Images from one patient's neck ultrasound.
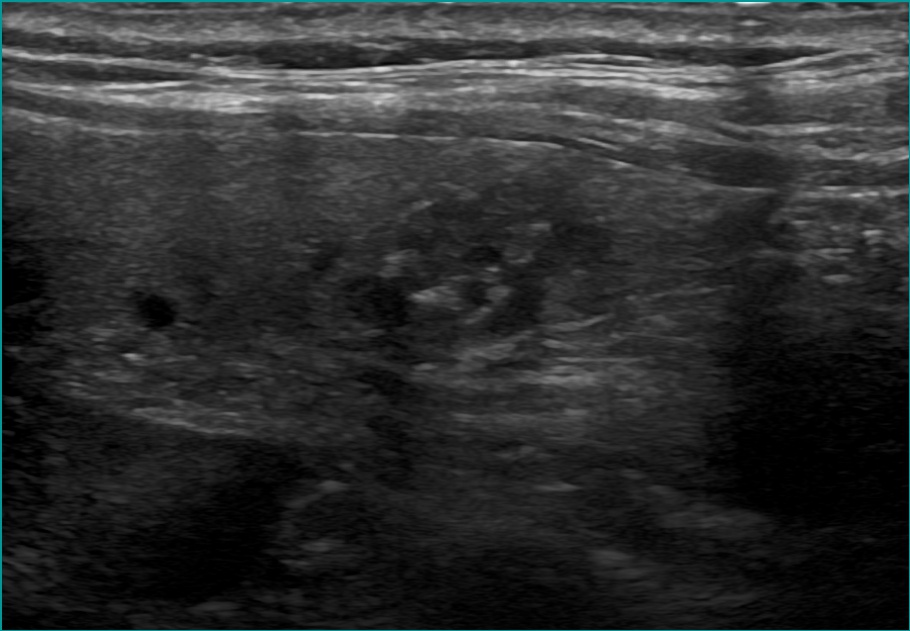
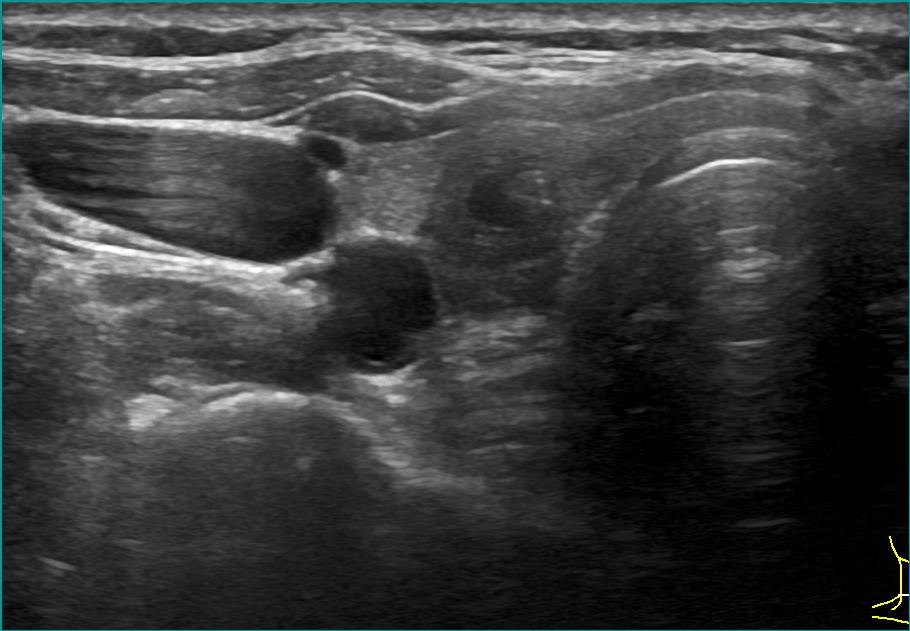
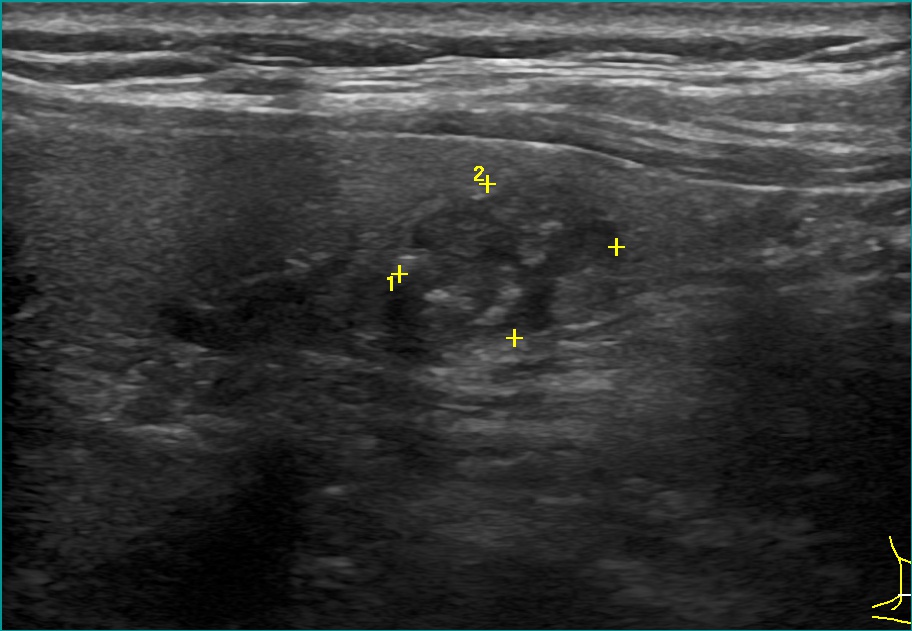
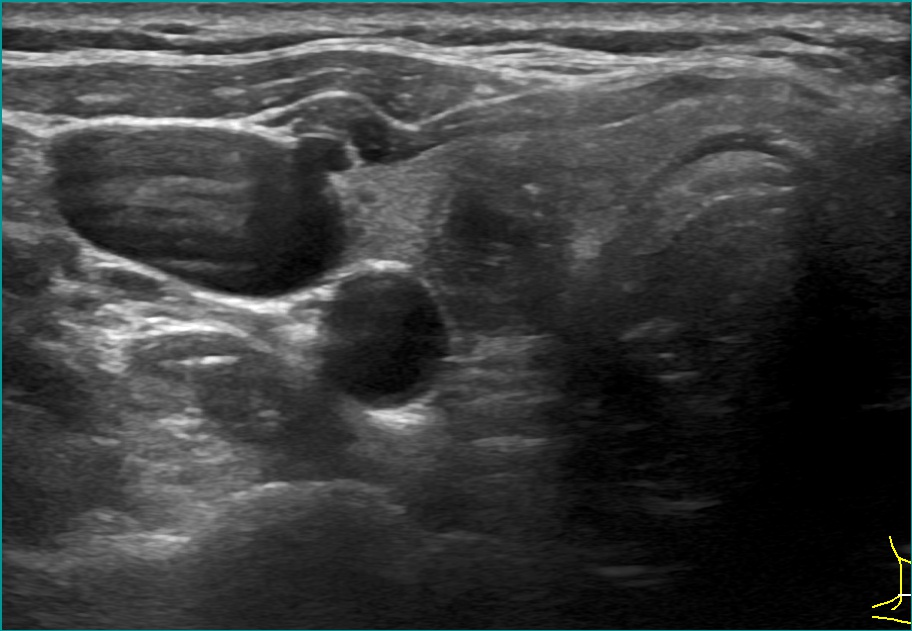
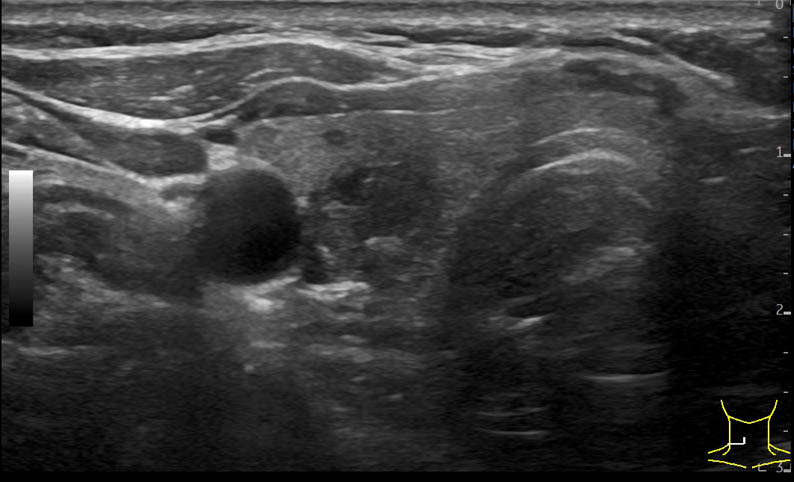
B-mode: all images. Transverse: images 2, 4 and 5. Calipers on image 3.
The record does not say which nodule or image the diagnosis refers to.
Histology (surgical specimen): benign.